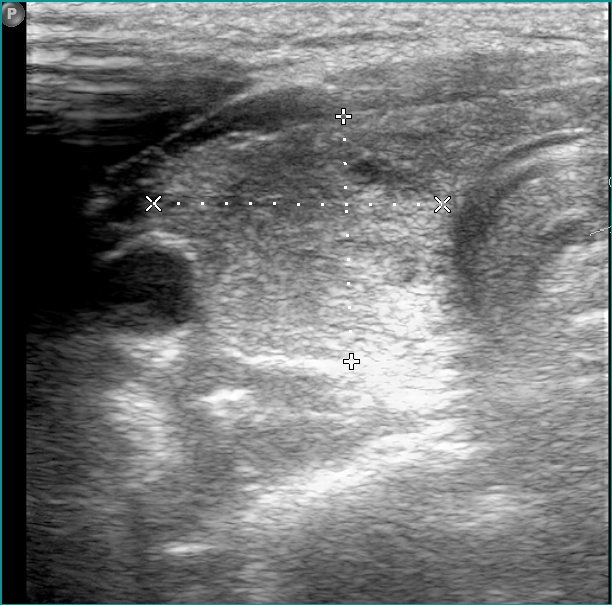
Ultrasound of the thyroid gland.
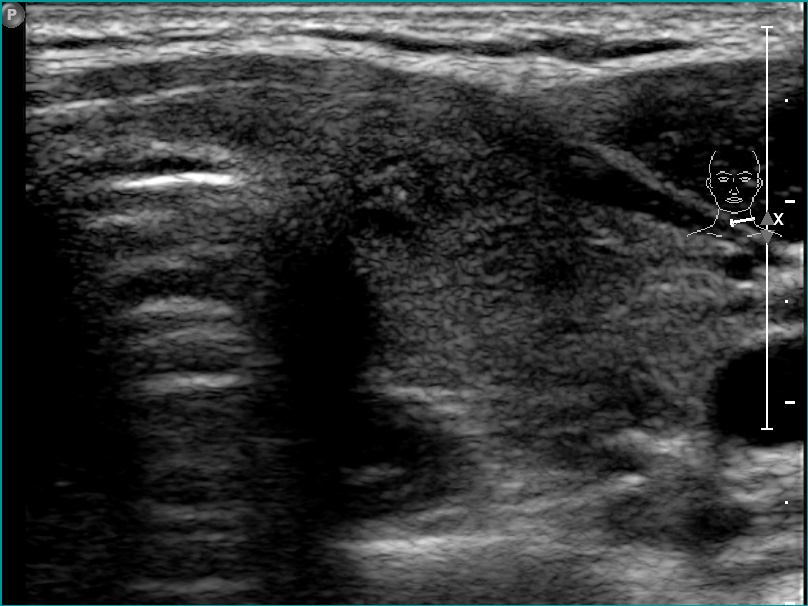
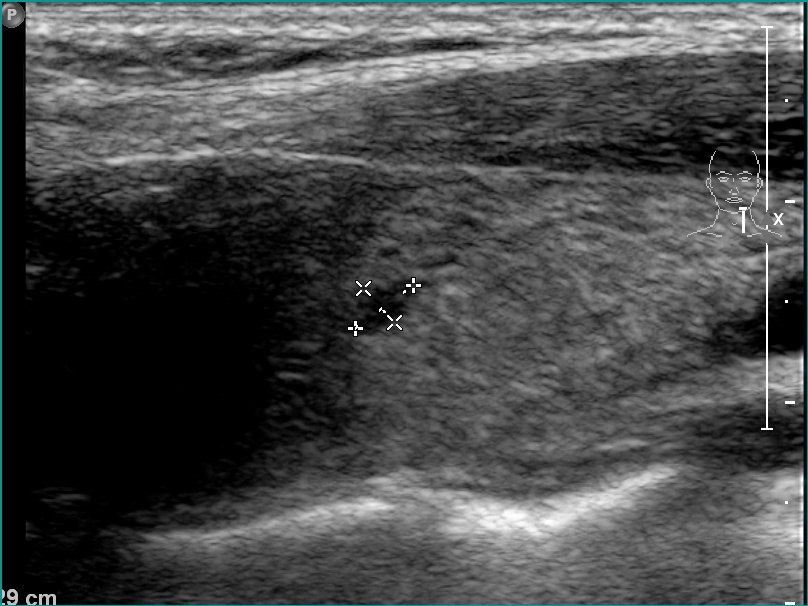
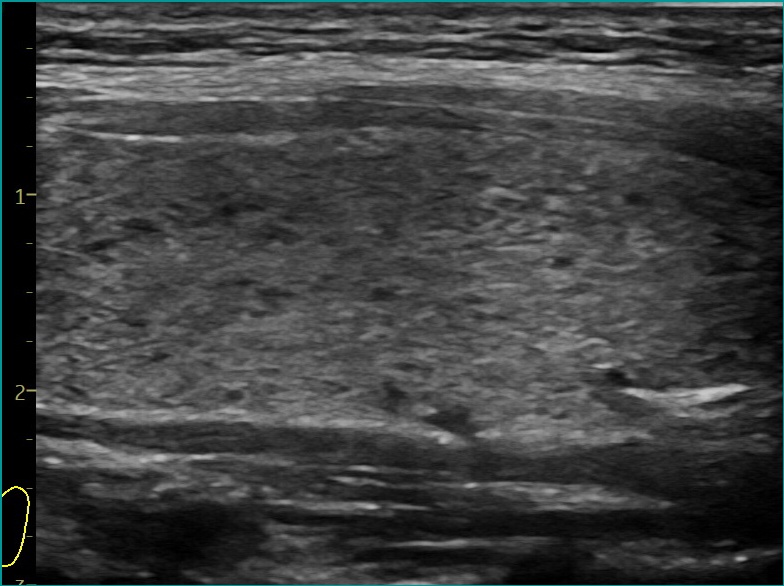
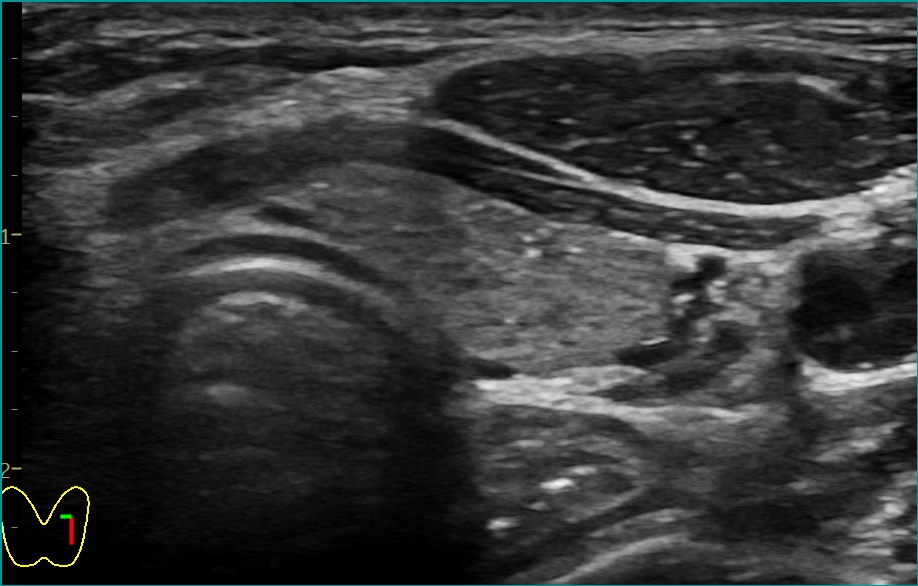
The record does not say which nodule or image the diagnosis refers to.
{"images": [{"image": 1, "mode": "B-mode", "plane": null, "calipers": true}, {"image": 2, "mode": "B-mode", "plane": "transverse", "calipers": false}, {"image": 3, "mode": "B-mode", "plane": "longitudinal", "calipers": true}, {"image": 4, "mode": "B-mode", "plane": "longitudinal", "calipers": false}, {"image": 5, "mode": "B-mode", "plane": null, "calipers": false}], "surgical_pathology": "malignant"}